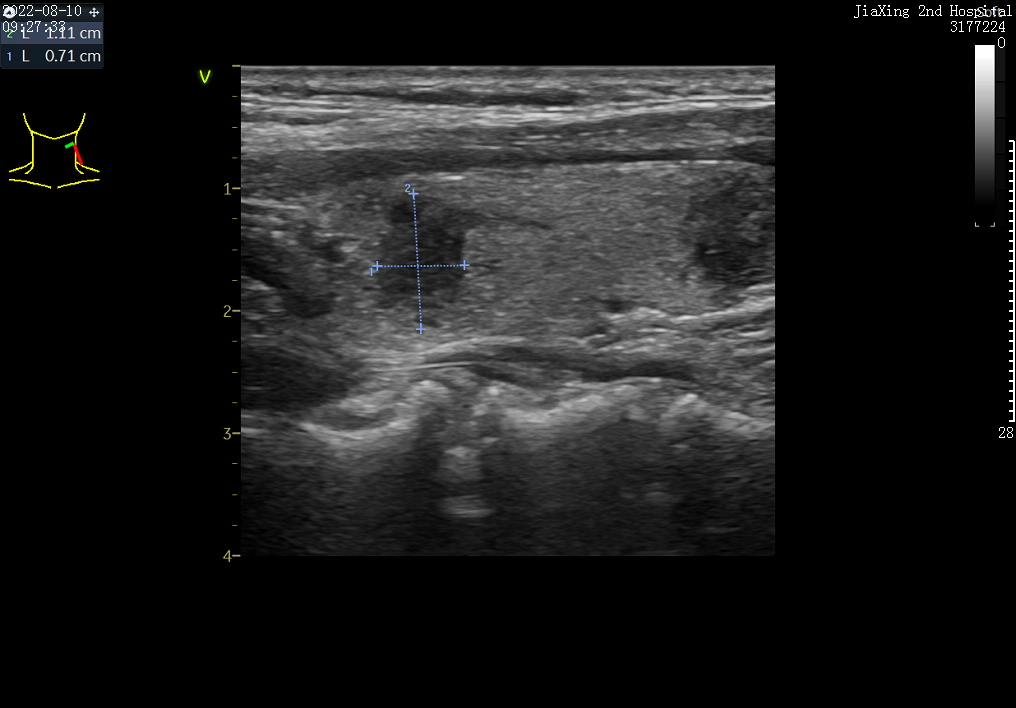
Neck ultrasound for thyroid disease.
Image 1: Grey-scale, longitudinal, calipers placed.
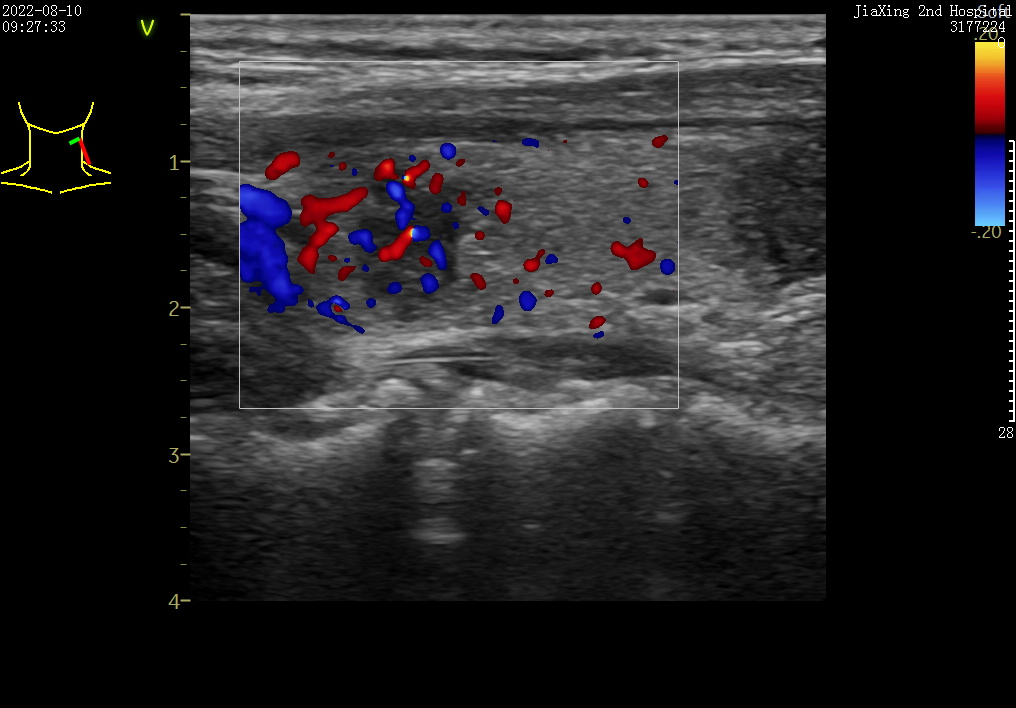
Image 2: Colour Doppler, longitudinal.
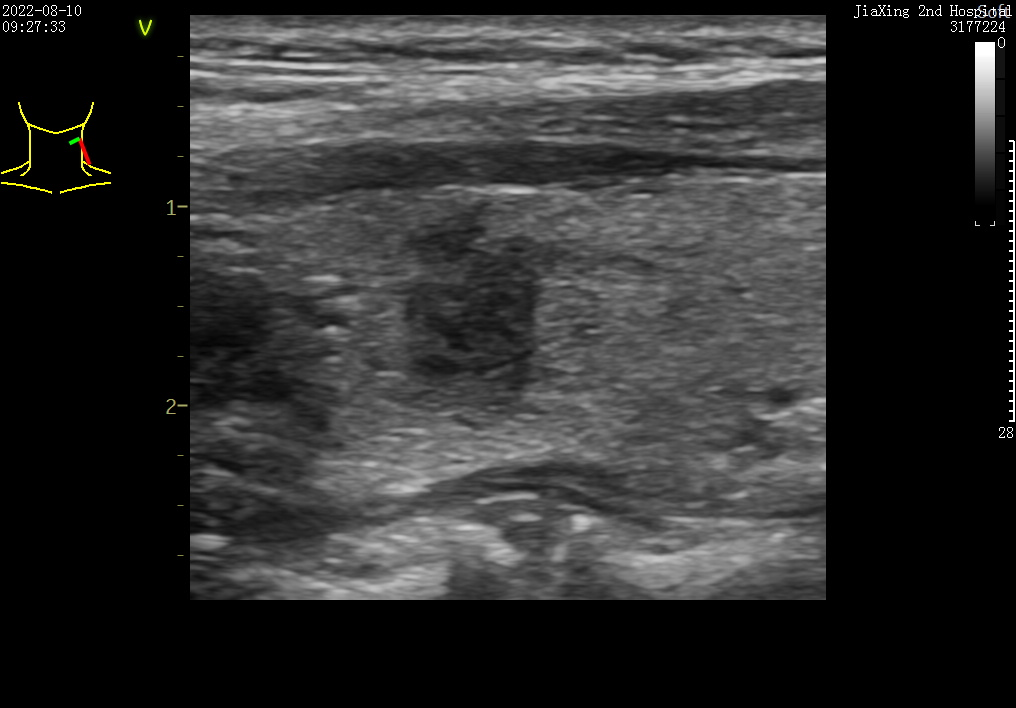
Image 3: Grey-scale.
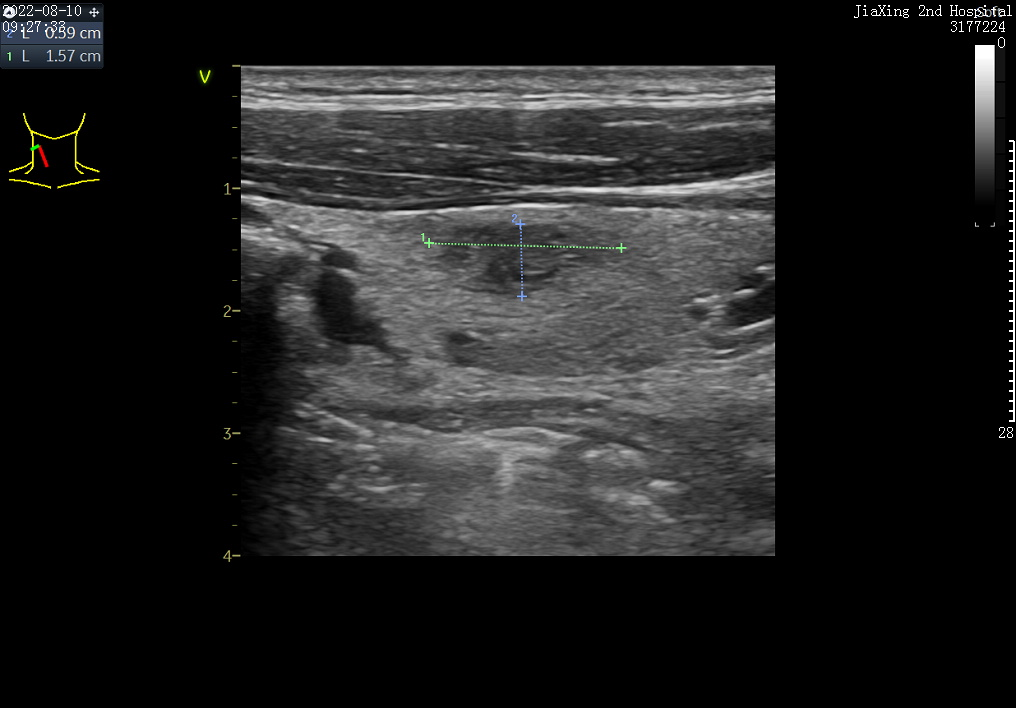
Image 4: Grey-scale, calipers placed.
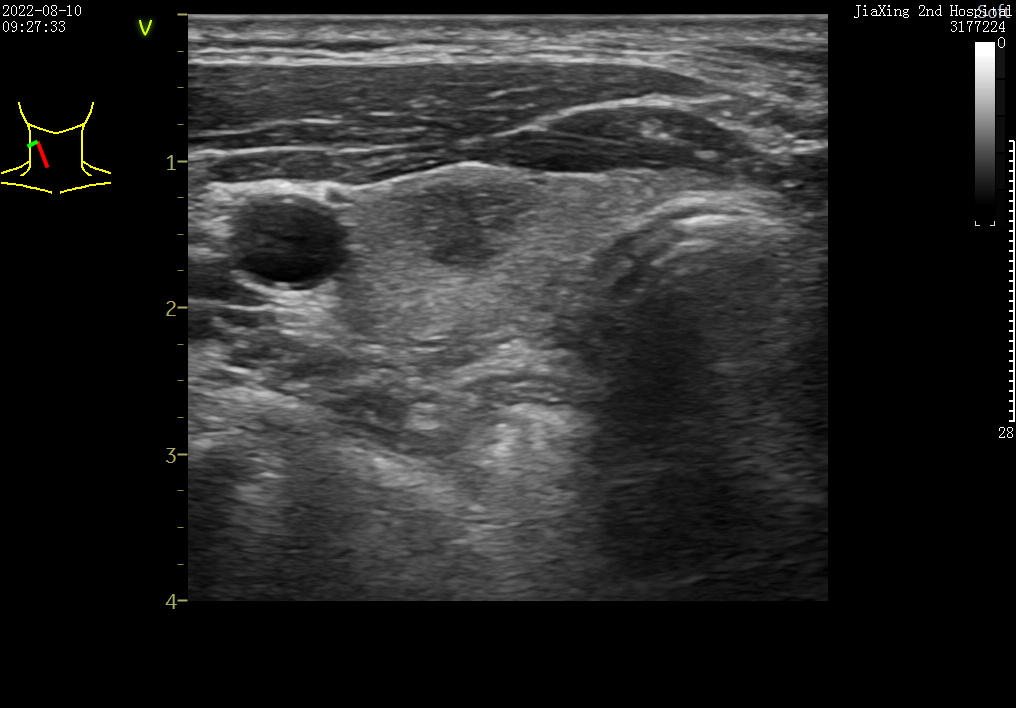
Image 5: Grey-scale.
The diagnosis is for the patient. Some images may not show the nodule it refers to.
Histology (surgical specimen): malignant.